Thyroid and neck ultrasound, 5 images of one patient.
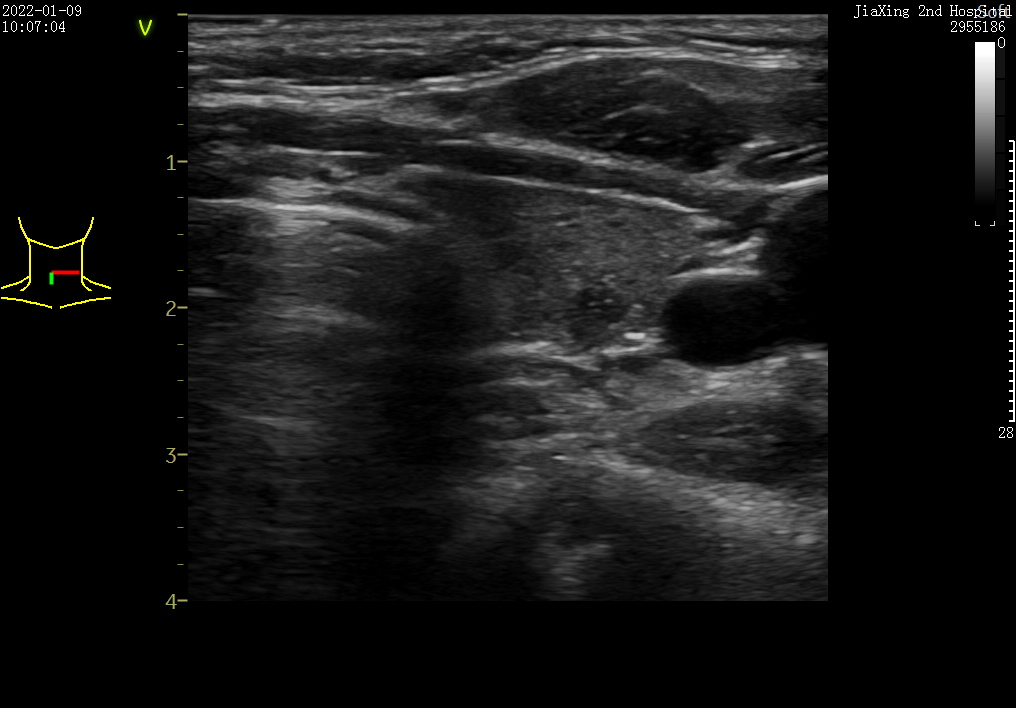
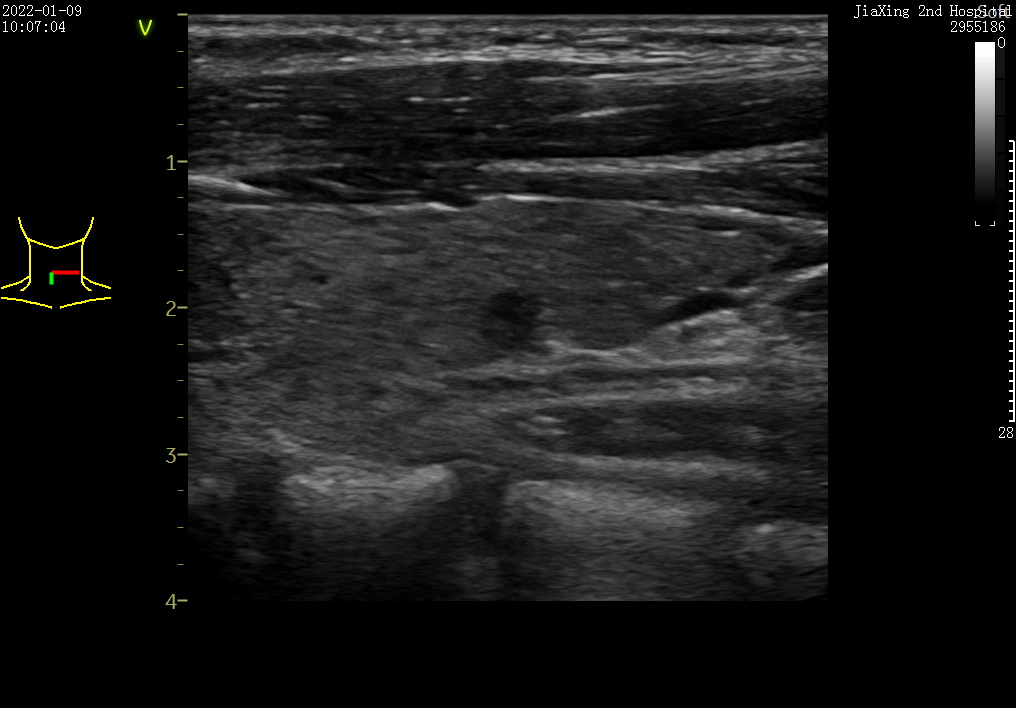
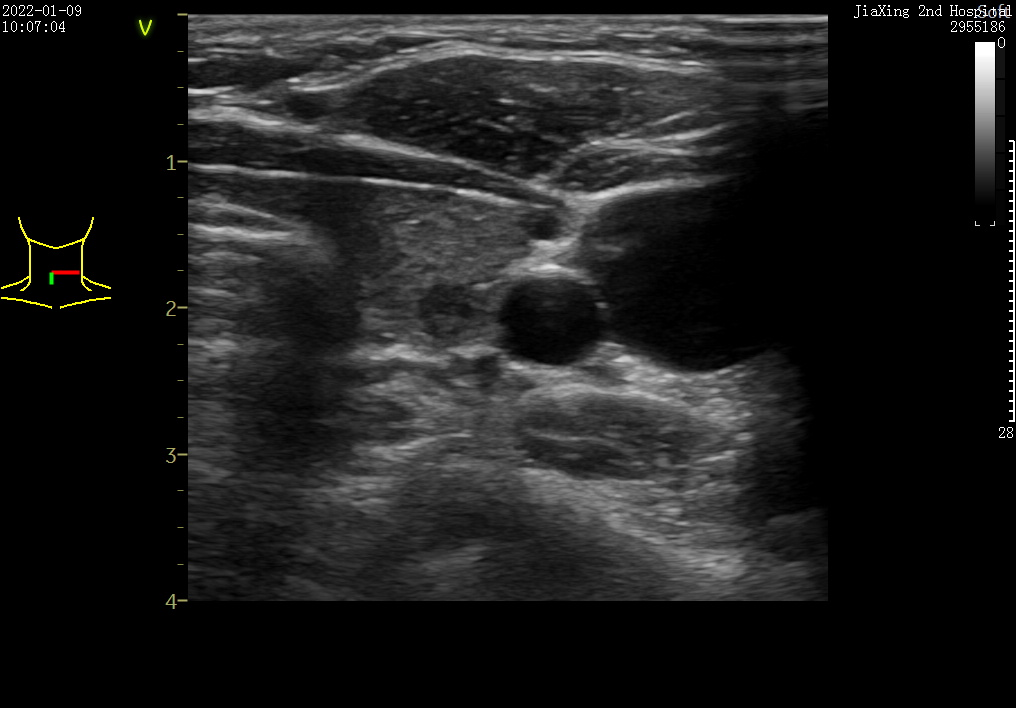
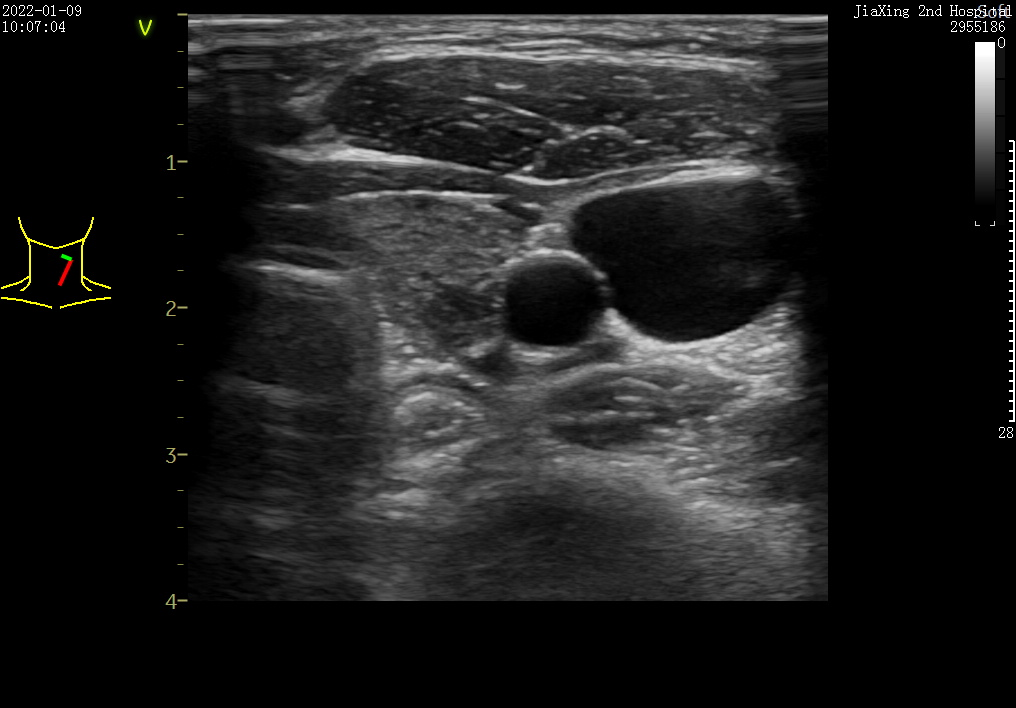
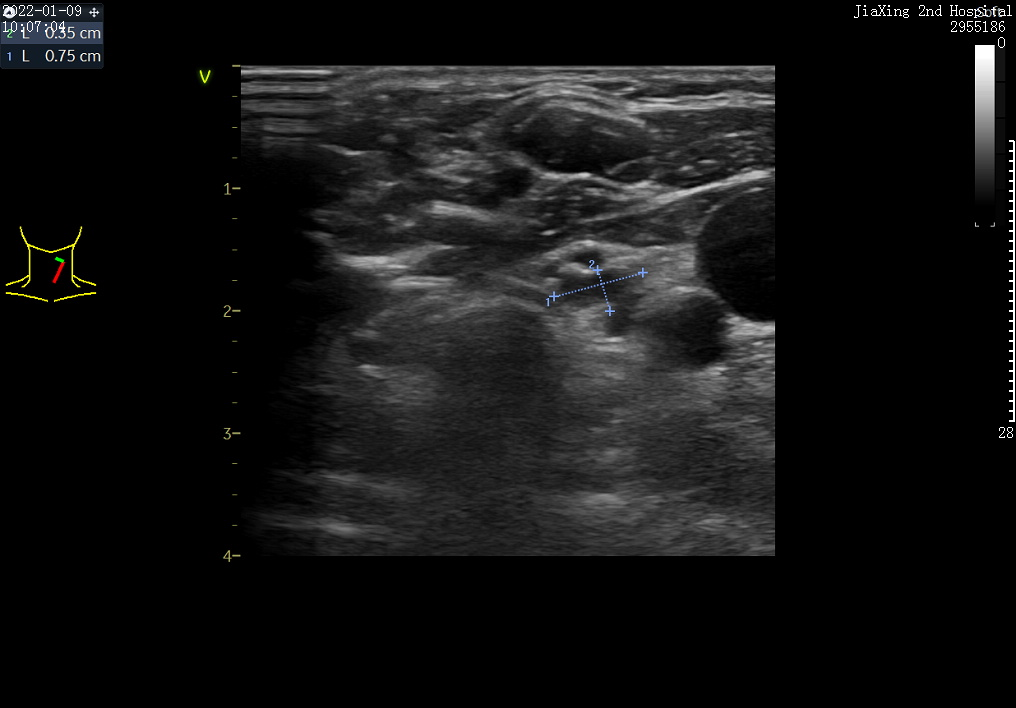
B-mode: all images. Transverse: images 1 and 3. Calipers on image 5.
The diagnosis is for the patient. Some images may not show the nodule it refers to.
The patient had thyroid surgery, and histology showed a malignant tumour.